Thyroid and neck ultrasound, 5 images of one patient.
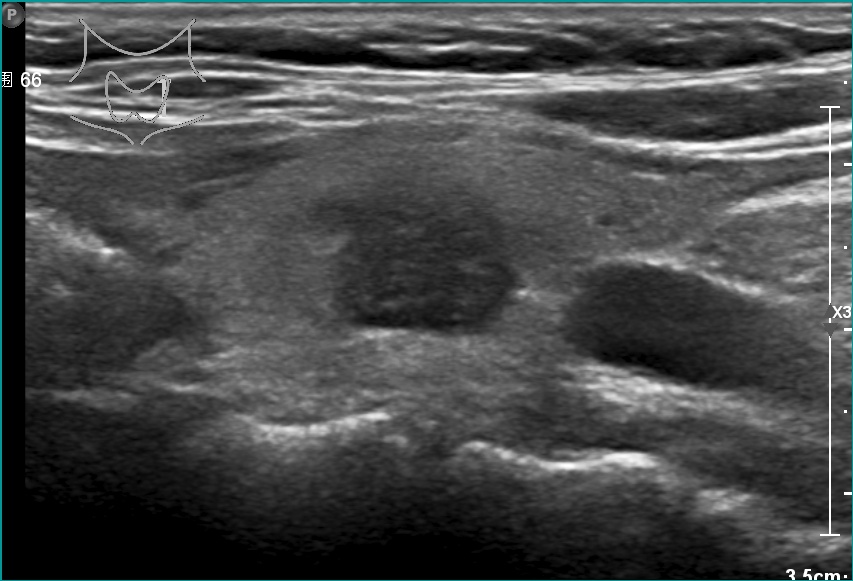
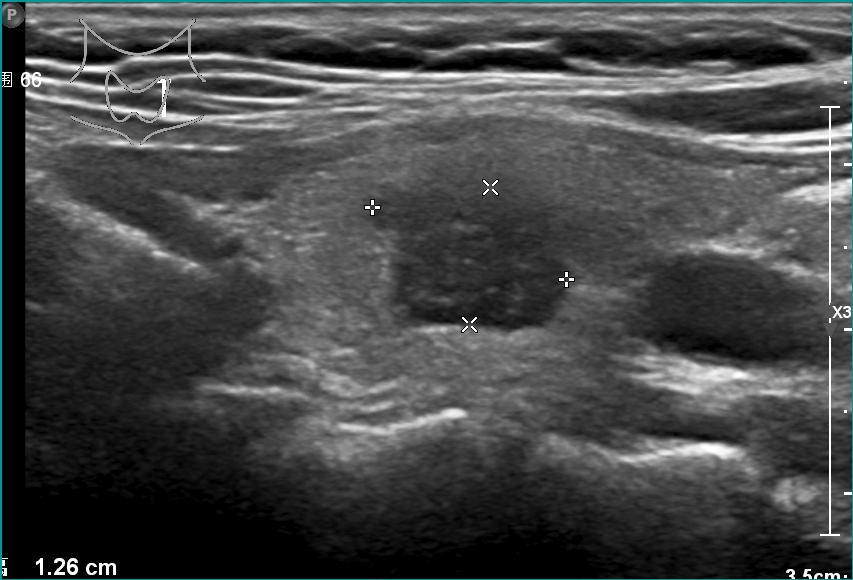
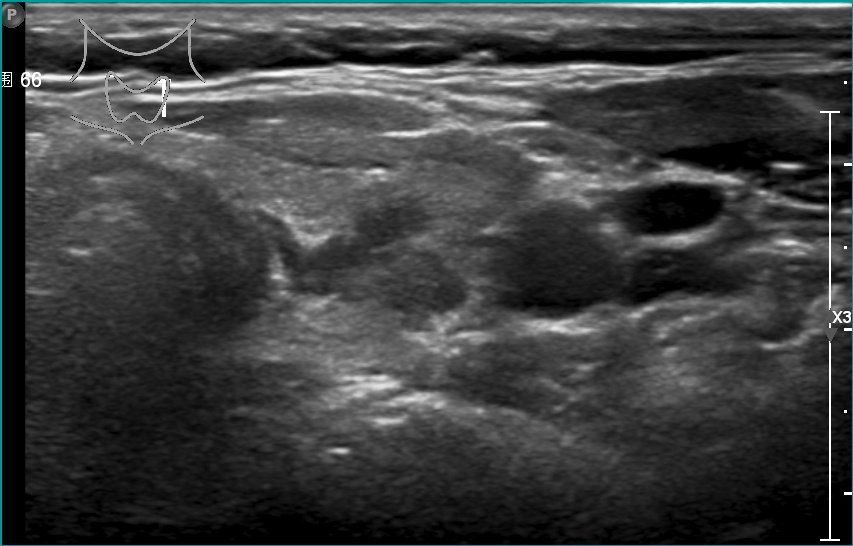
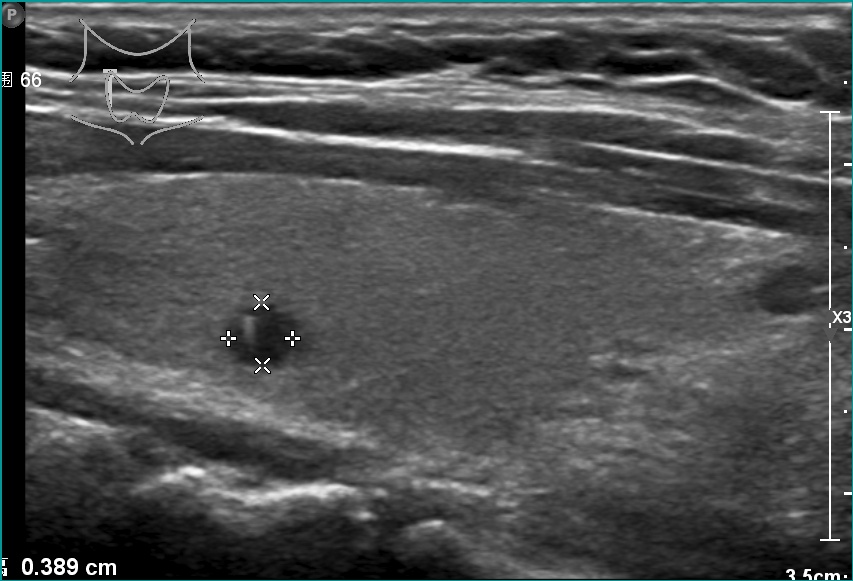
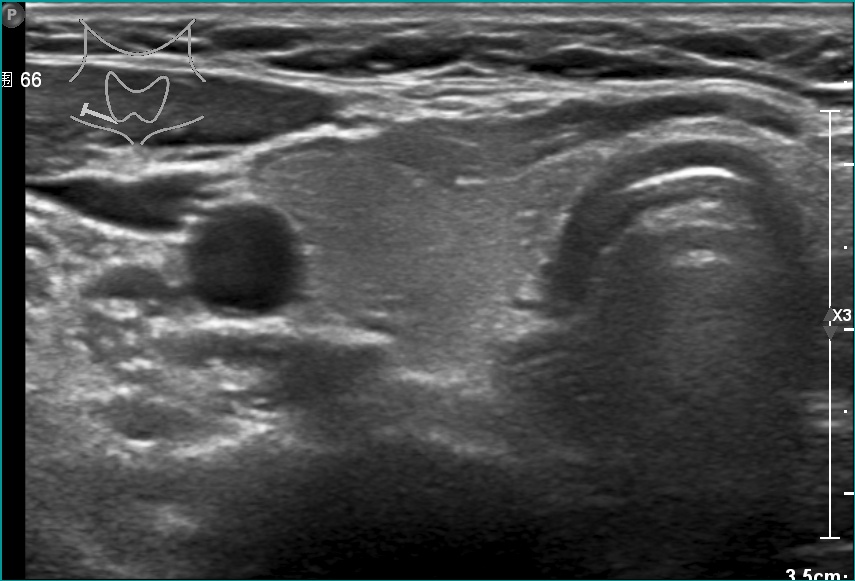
Grey-scale: all images. Transverse: images 1 and 5. Longitudinal: image 4. Calipers are placed on images 2 and 4.
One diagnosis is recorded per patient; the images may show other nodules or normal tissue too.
Histology (surgical specimen): malignant.